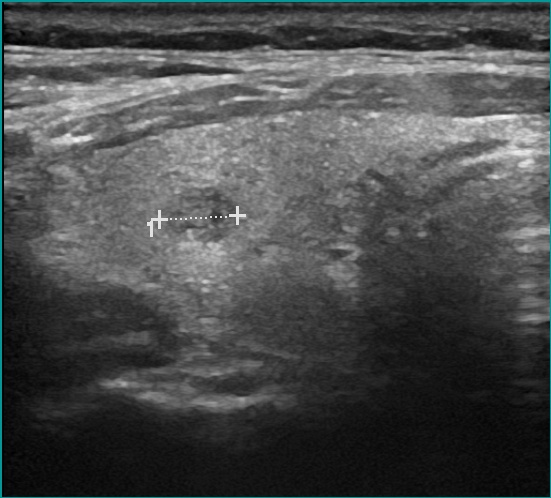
Ultrasound of the thyroid gland.
Image 1: Grey-scale, with calipers.
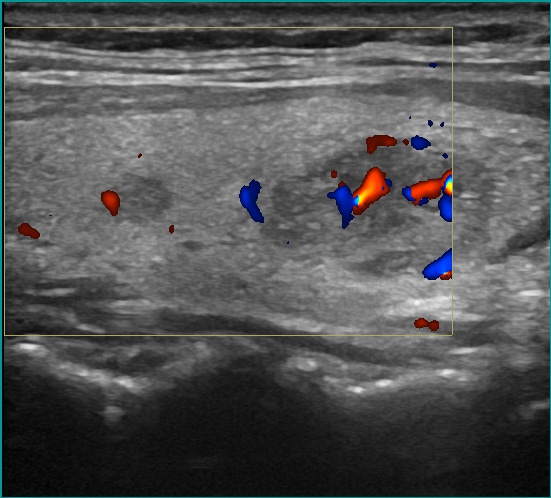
Image 2: Colour Doppler, longitudinal.
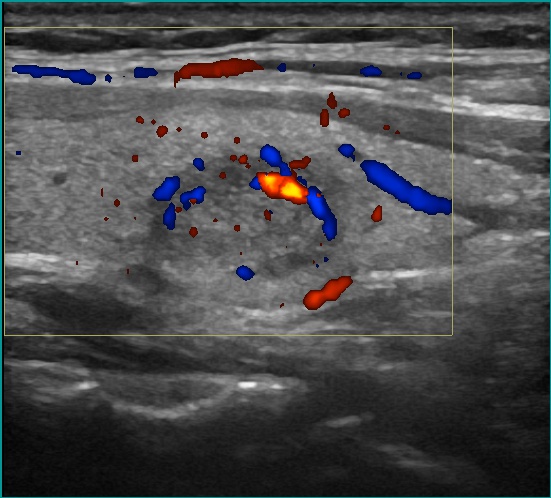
Image 3: Colour Doppler, longitudinal.
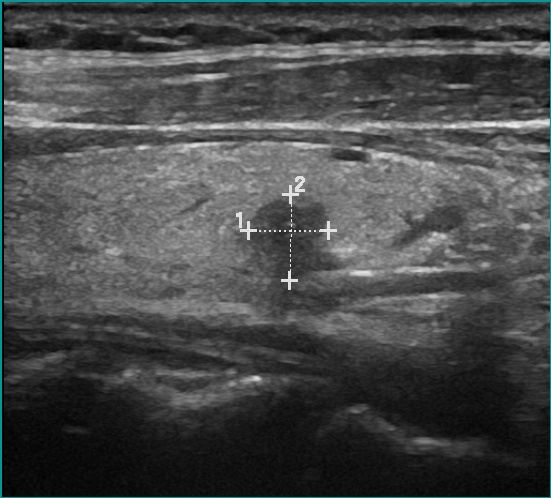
Image 4: Grey-scale, longitudinal, with calipers.
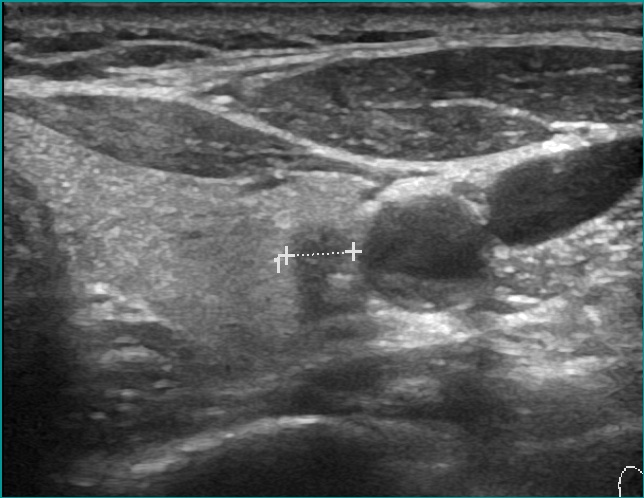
Image 5: Grey-scale, transverse, with calipers.
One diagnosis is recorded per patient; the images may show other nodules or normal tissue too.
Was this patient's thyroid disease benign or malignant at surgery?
Benign.